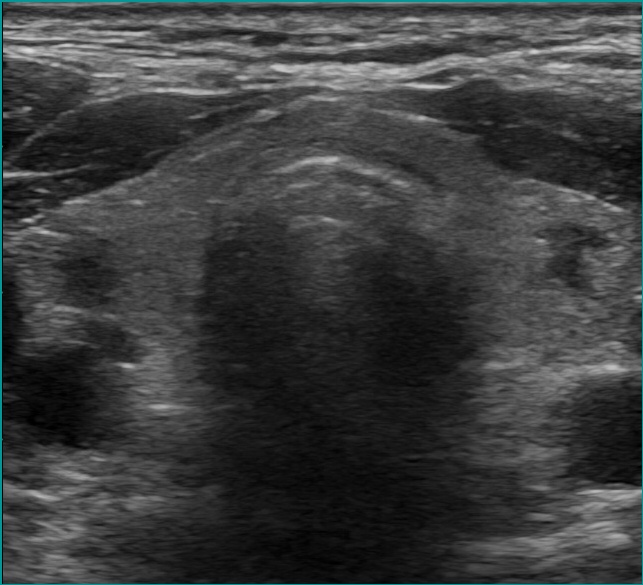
Thyroid ultrasound examination.
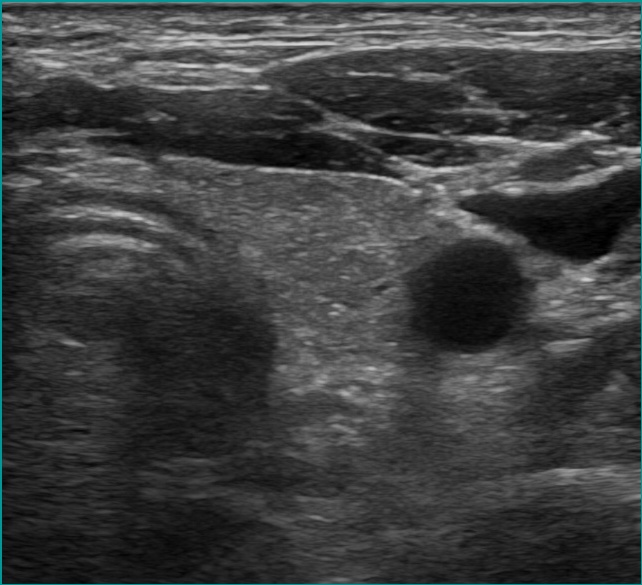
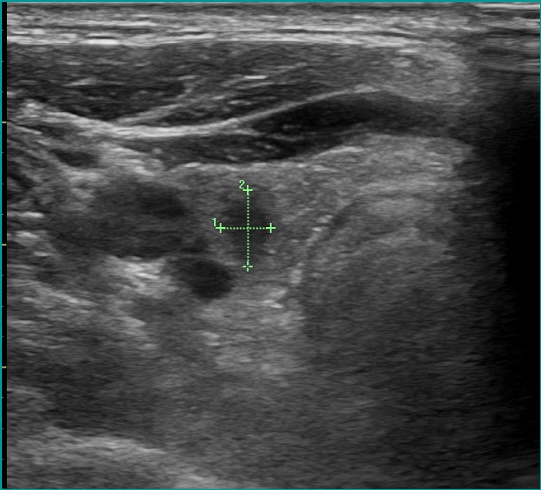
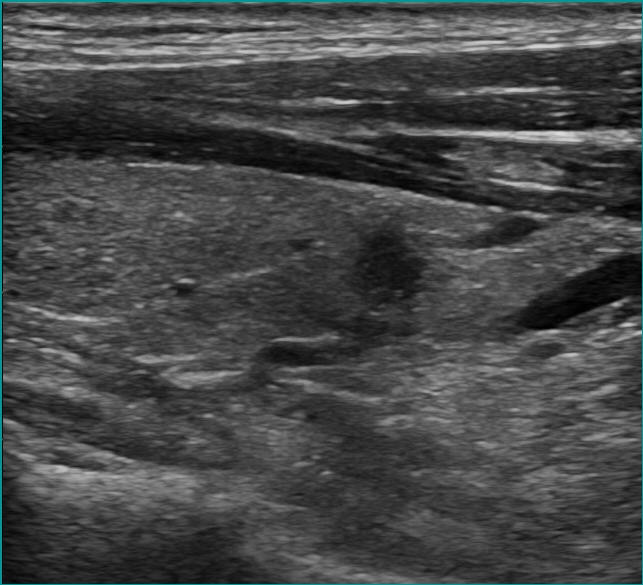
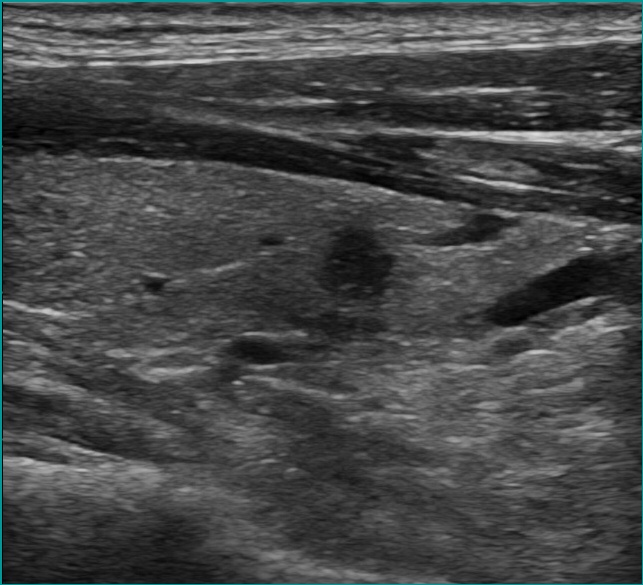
B-mode: all images. Transverse: images 1 and 2. Longitudinal: images 4 and 5. Calipers on image 3.
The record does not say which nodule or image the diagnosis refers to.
The thyroid tissue removed at surgery was malignant on histology.